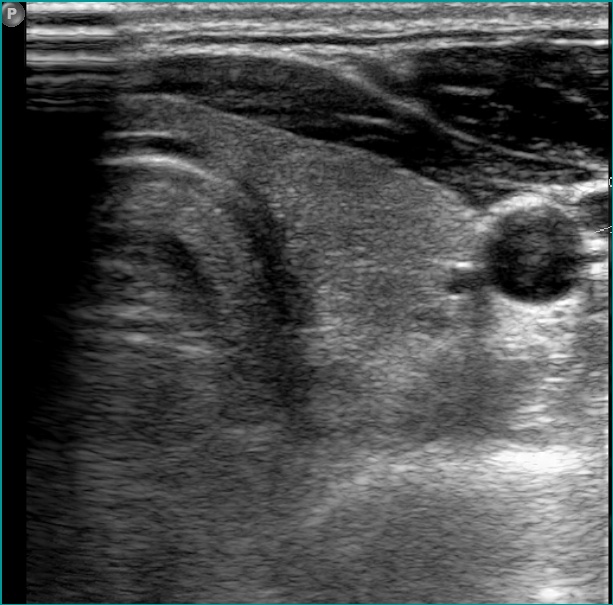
Ultrasound of the thyroid gland.
Image 1: Grey-scale, transverse.
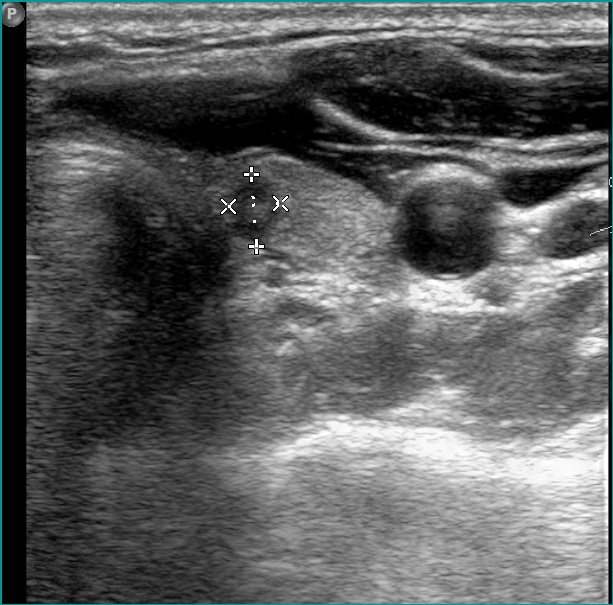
Image 2: Grey-scale, transverse, calipers placed.
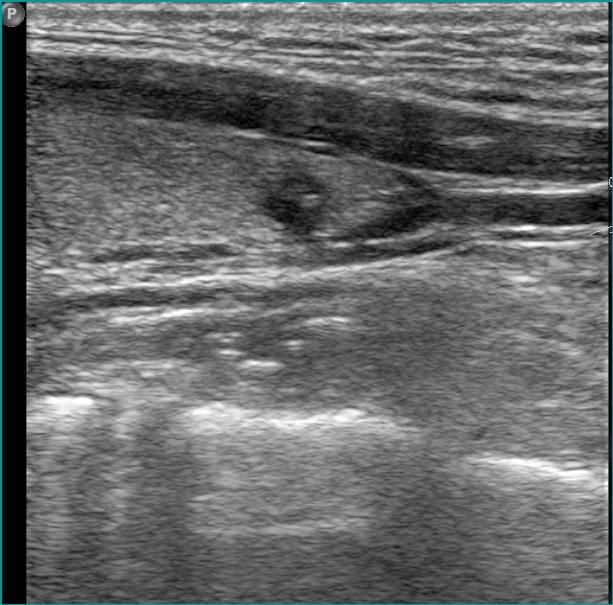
Image 3: Grey-scale, longitudinal.
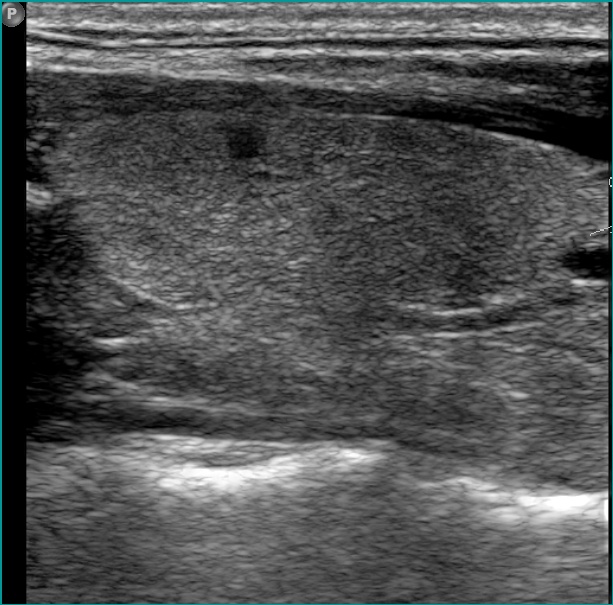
Image 4: Grey-scale, longitudinal.
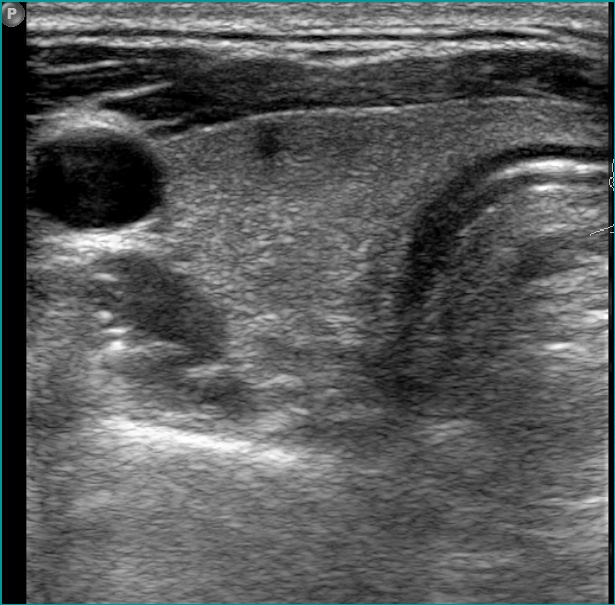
Image 5: Grey-scale, transverse.
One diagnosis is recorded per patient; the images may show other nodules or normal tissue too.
Pathology after thyroid surgery: malignant.